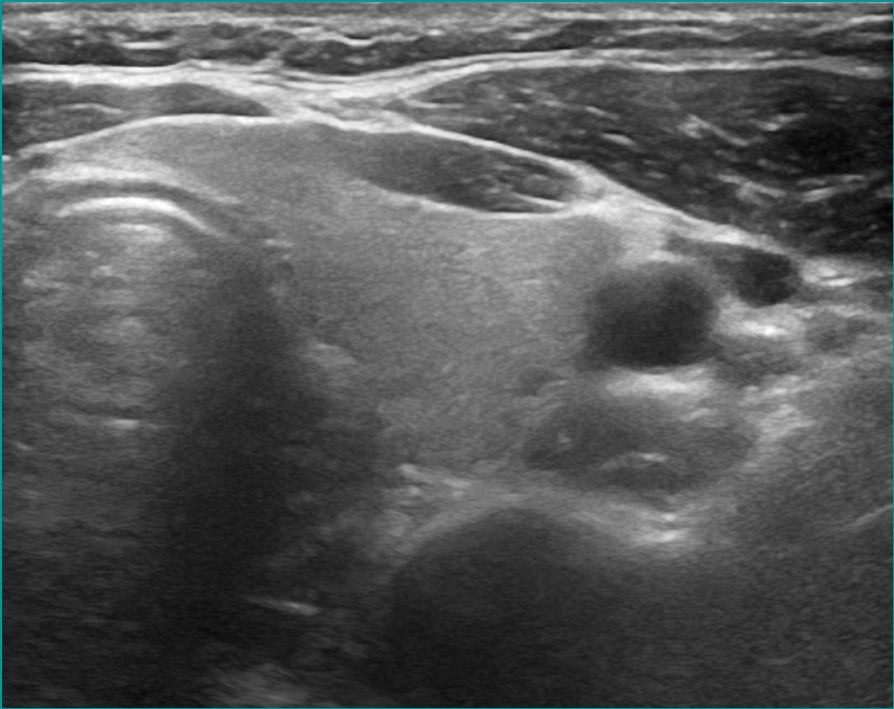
Thyroid ultrasound examination.
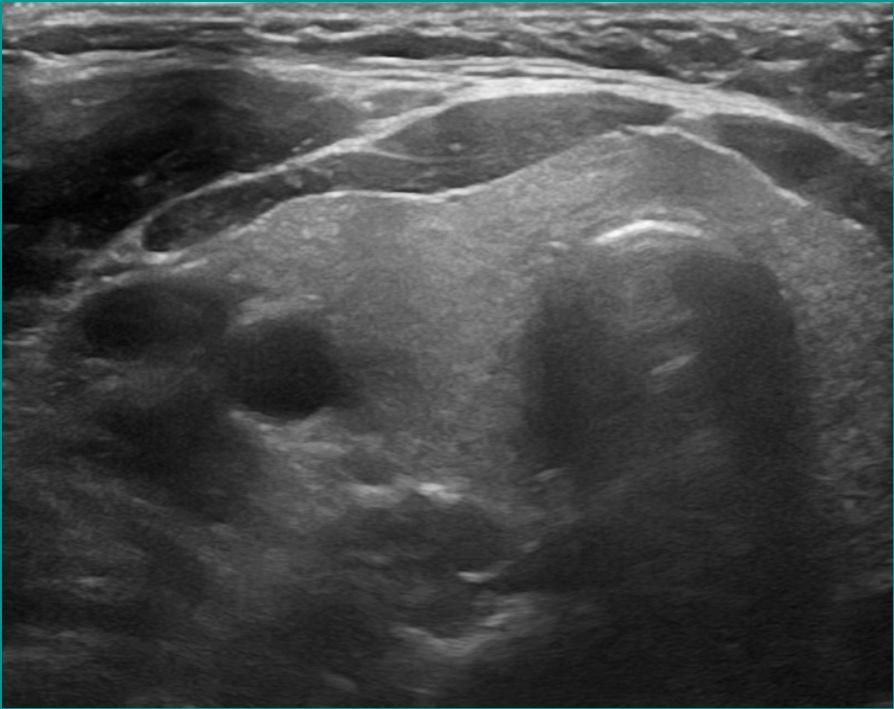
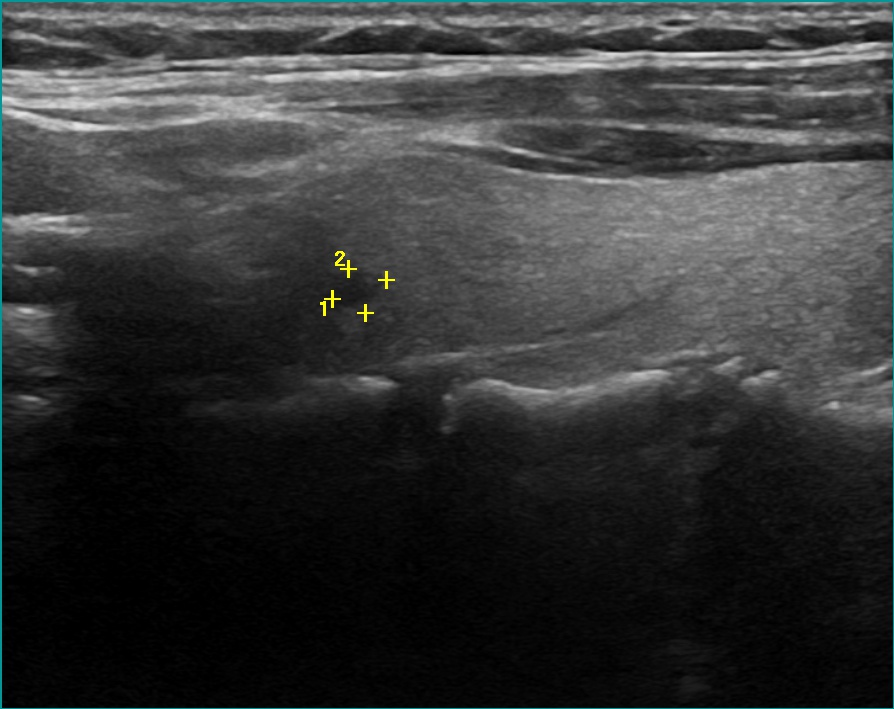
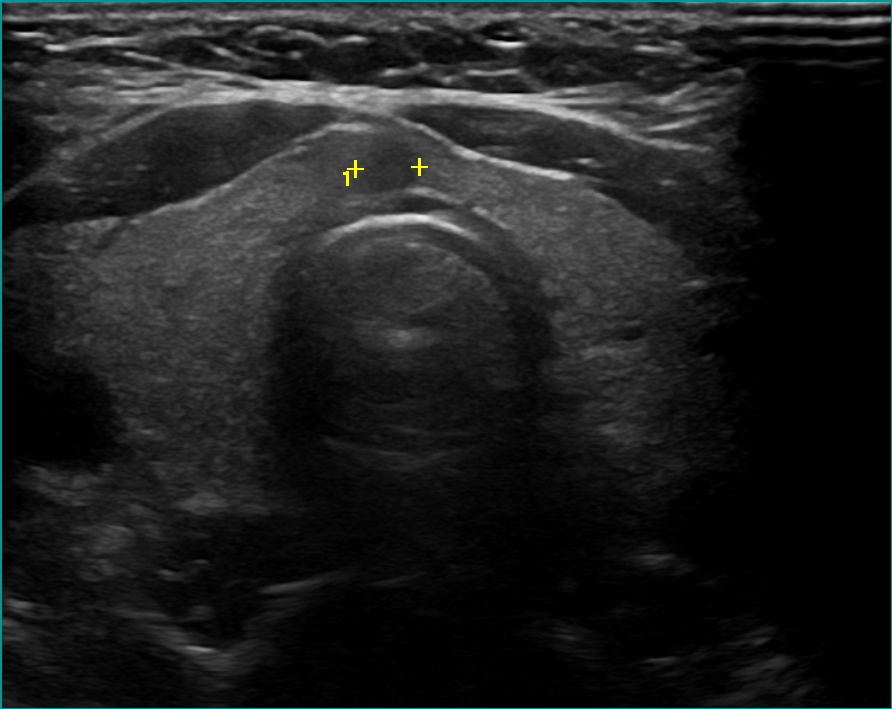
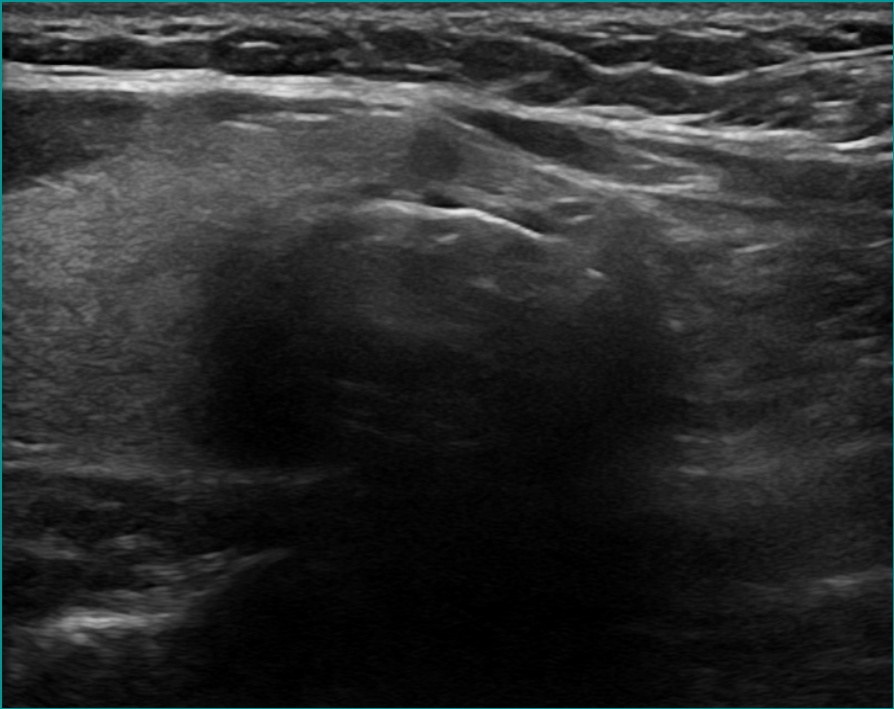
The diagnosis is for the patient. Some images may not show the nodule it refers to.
{"images": [{"image": 1, "mode": "B-mode", "plane": "transverse", "calipers": false}, {"image": 2, "mode": "B-mode", "plane": "transverse", "calipers": false}, {"image": 3, "mode": "B-mode", "plane": "longitudinal", "calipers": true}, {"image": 4, "mode": "B-mode", "plane": "transverse", "calipers": true}, {"image": 5, "mode": "B-mode", "plane": null, "calipers": false}], "surgical_pathology": "malignant"}